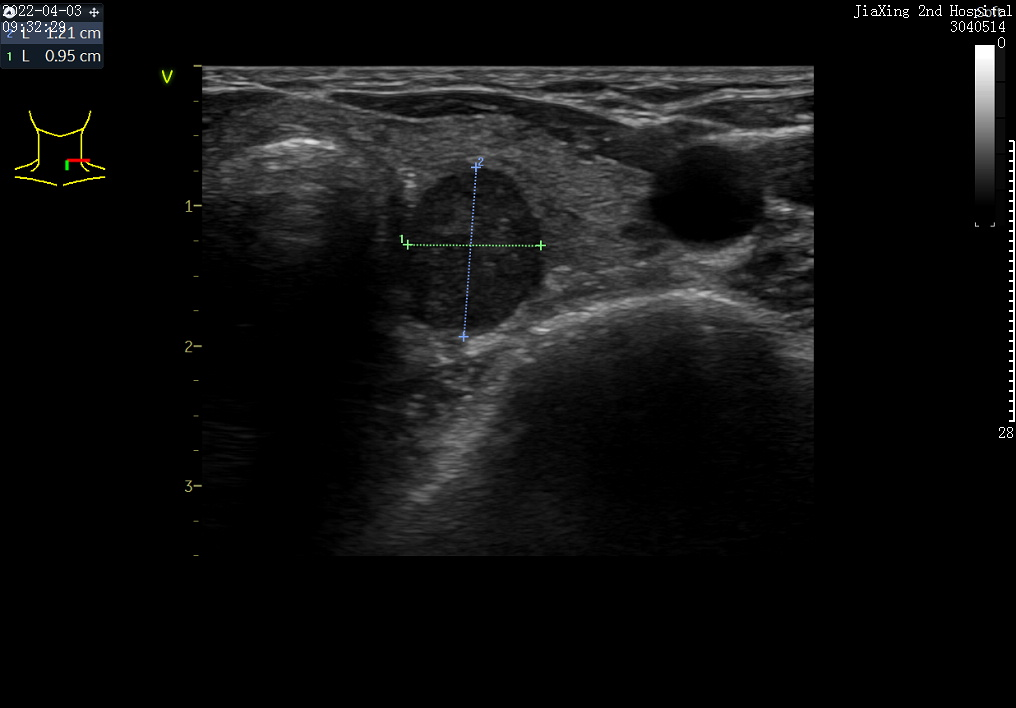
Thyroid and neck sonography.
Image 1: Grey-scale, transverse, with calipers.
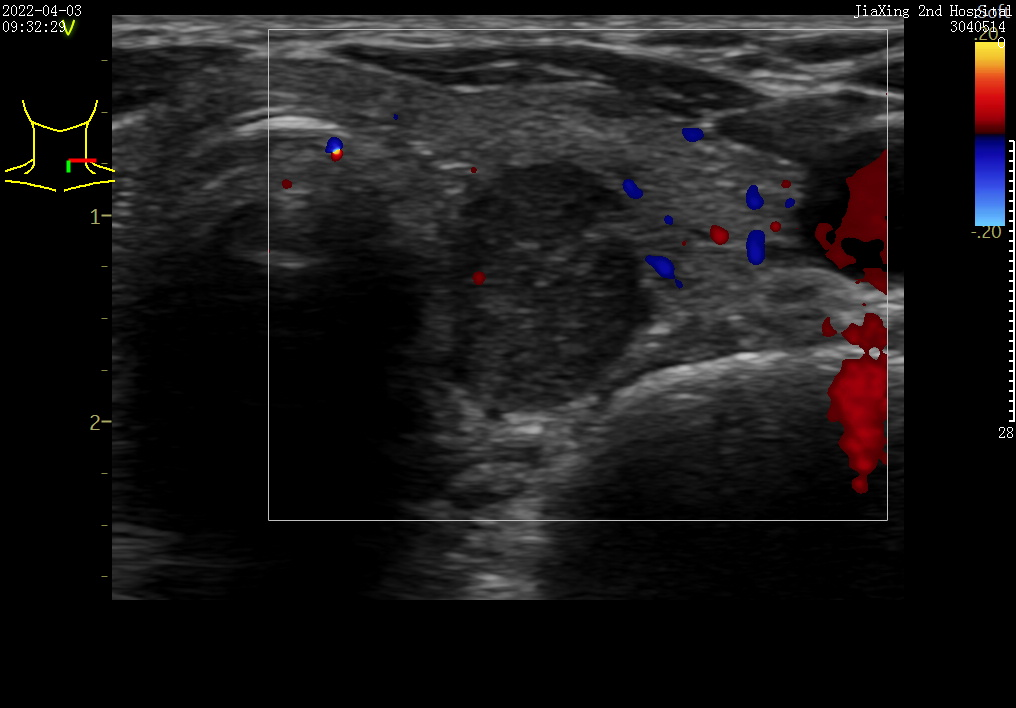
Image 2: Colour flow Doppler, transverse.
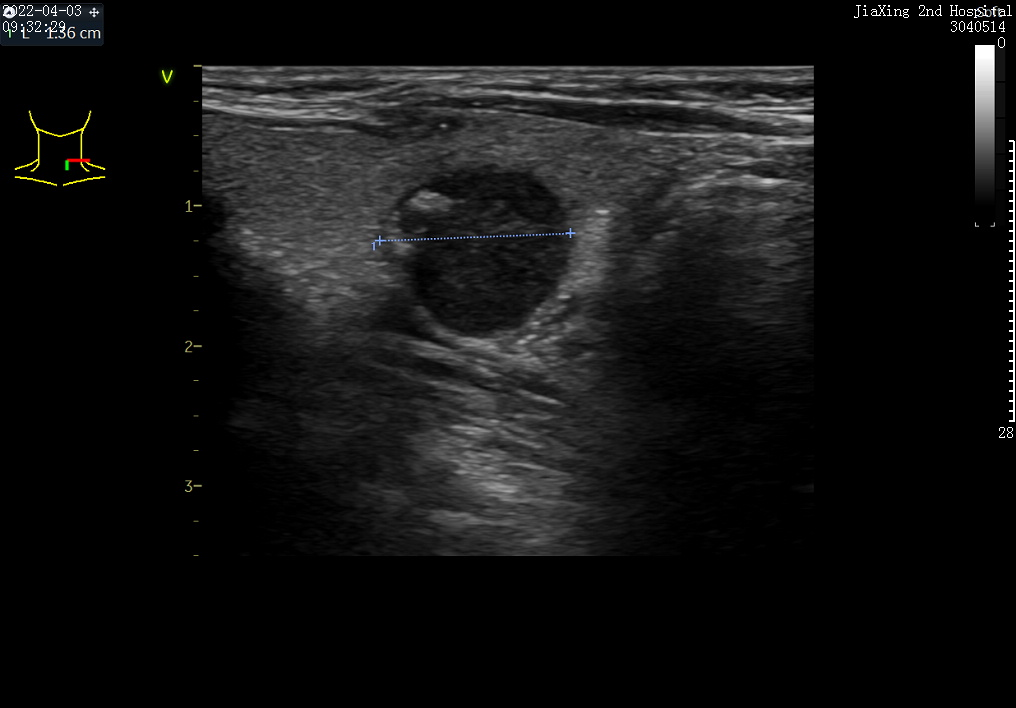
Image 3: Grey-scale, with calipers.
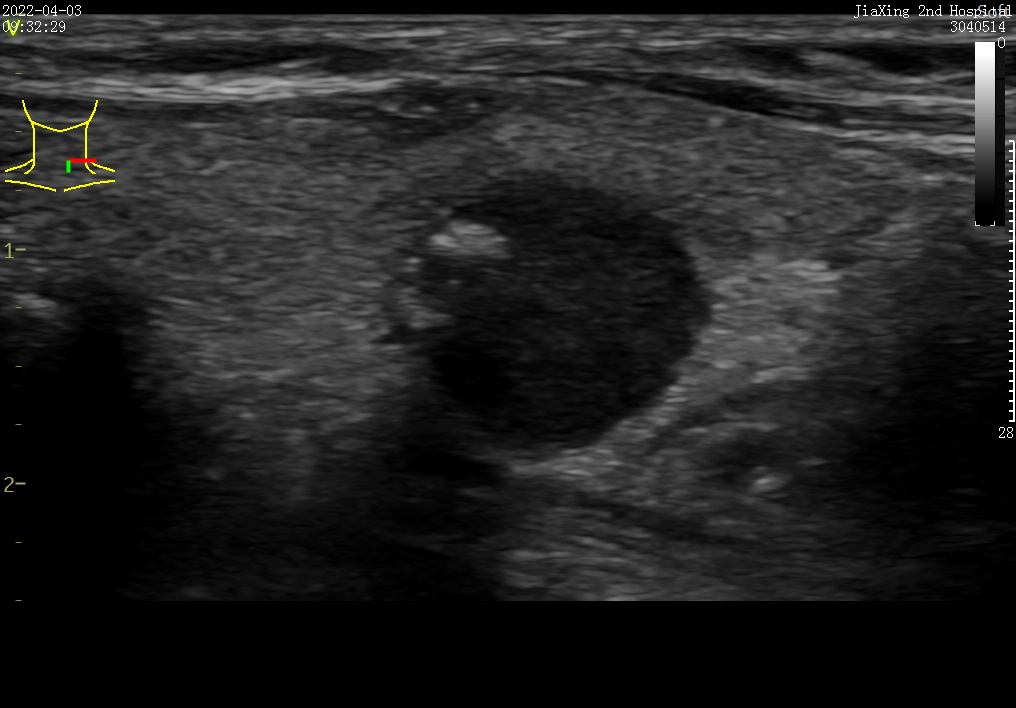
Image 4: Grey-scale.
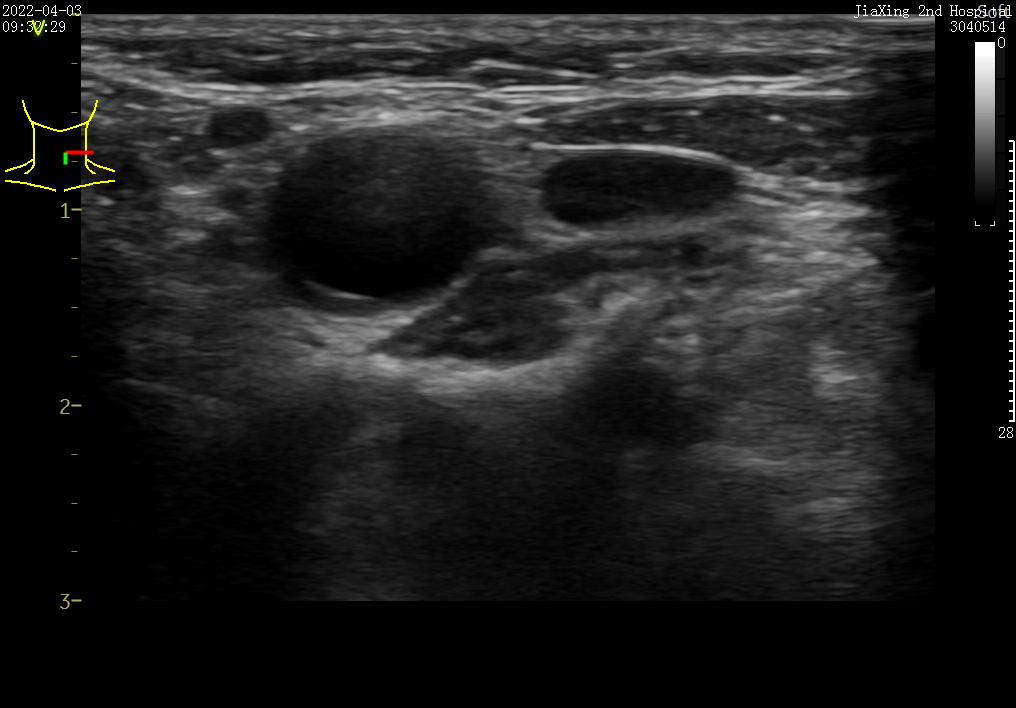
Image 5: Grey-scale.
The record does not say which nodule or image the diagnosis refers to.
Pathology after thyroid surgery: malignant.